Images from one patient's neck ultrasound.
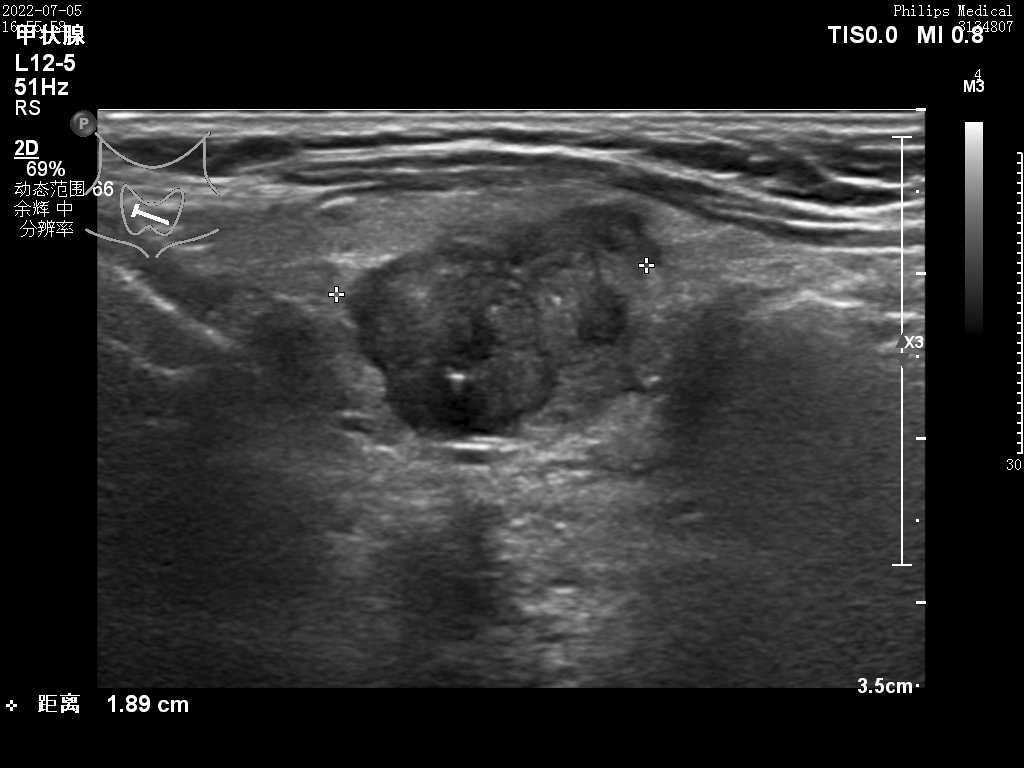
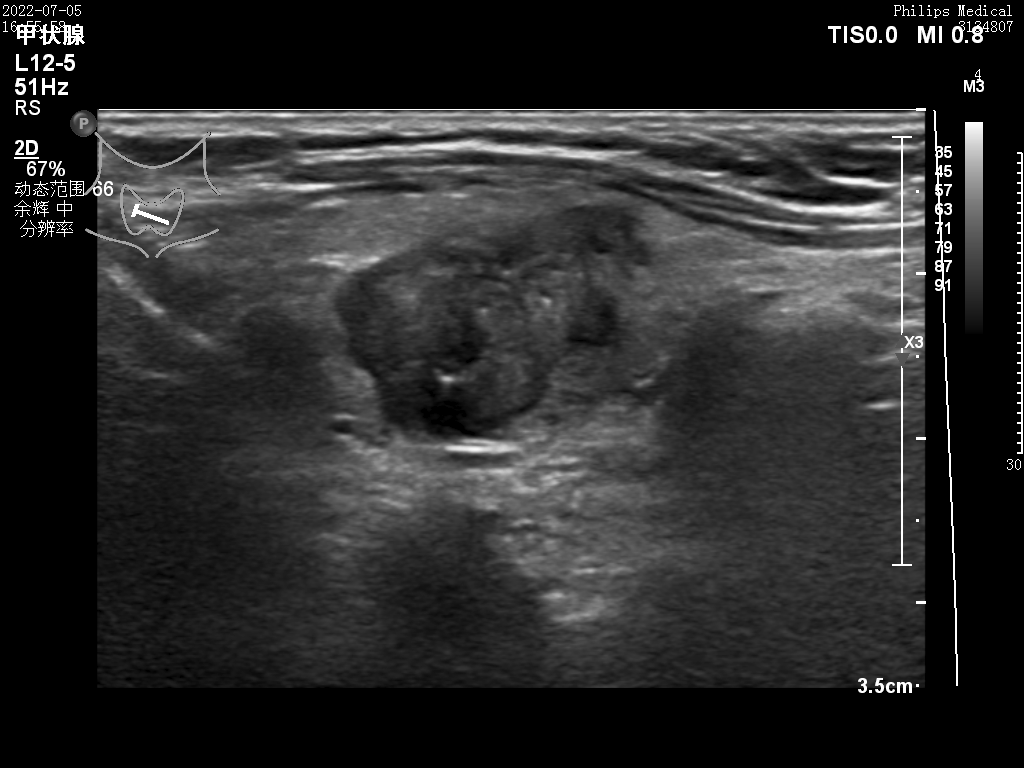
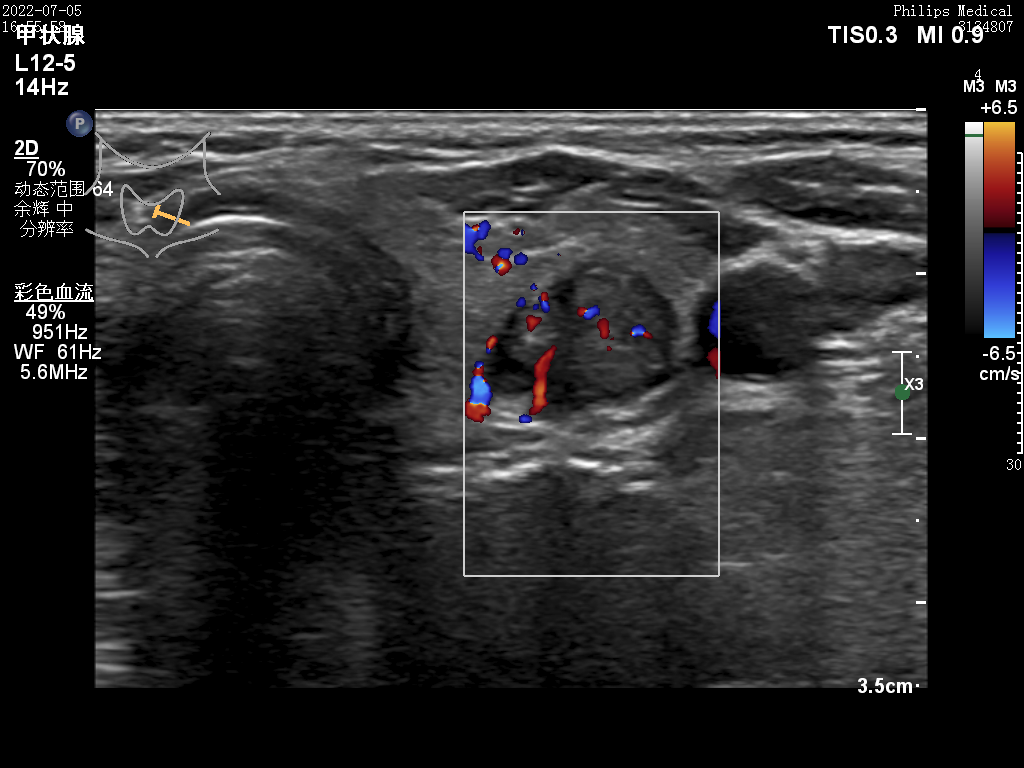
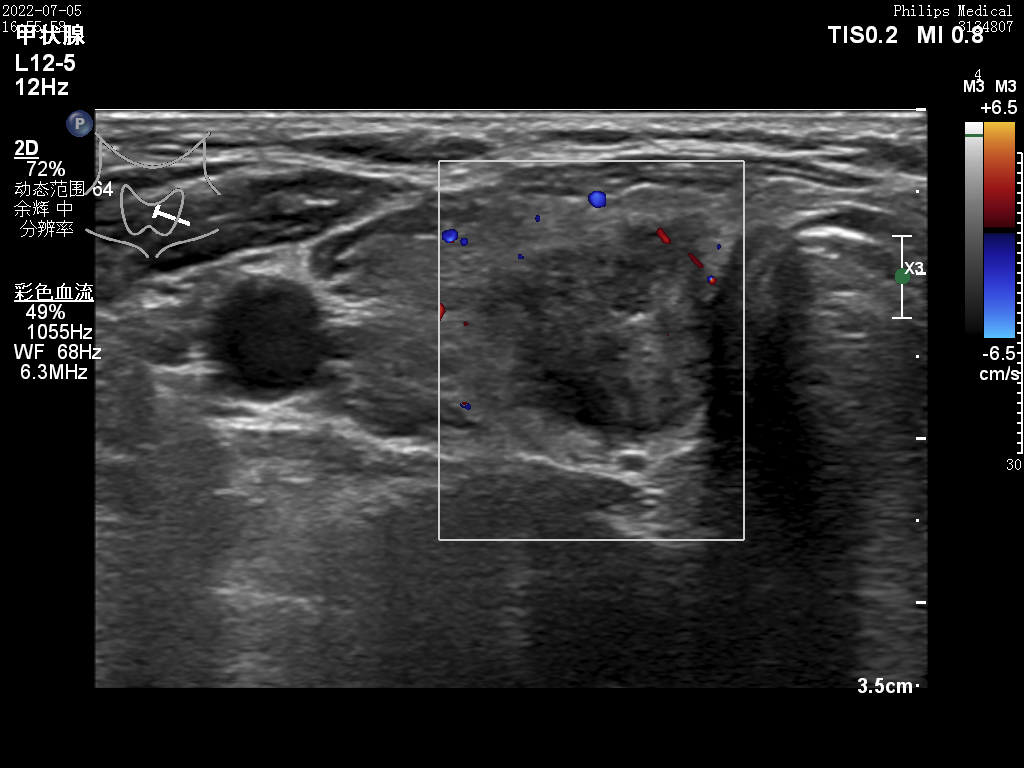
Grey-scale: images 1 and 2. Colour Doppler: images 3 and 4. Transverse: images 2, 3 and 4. Calipers are placed on image 1.
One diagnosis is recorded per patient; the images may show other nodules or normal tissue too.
Histology (surgical specimen): malignant.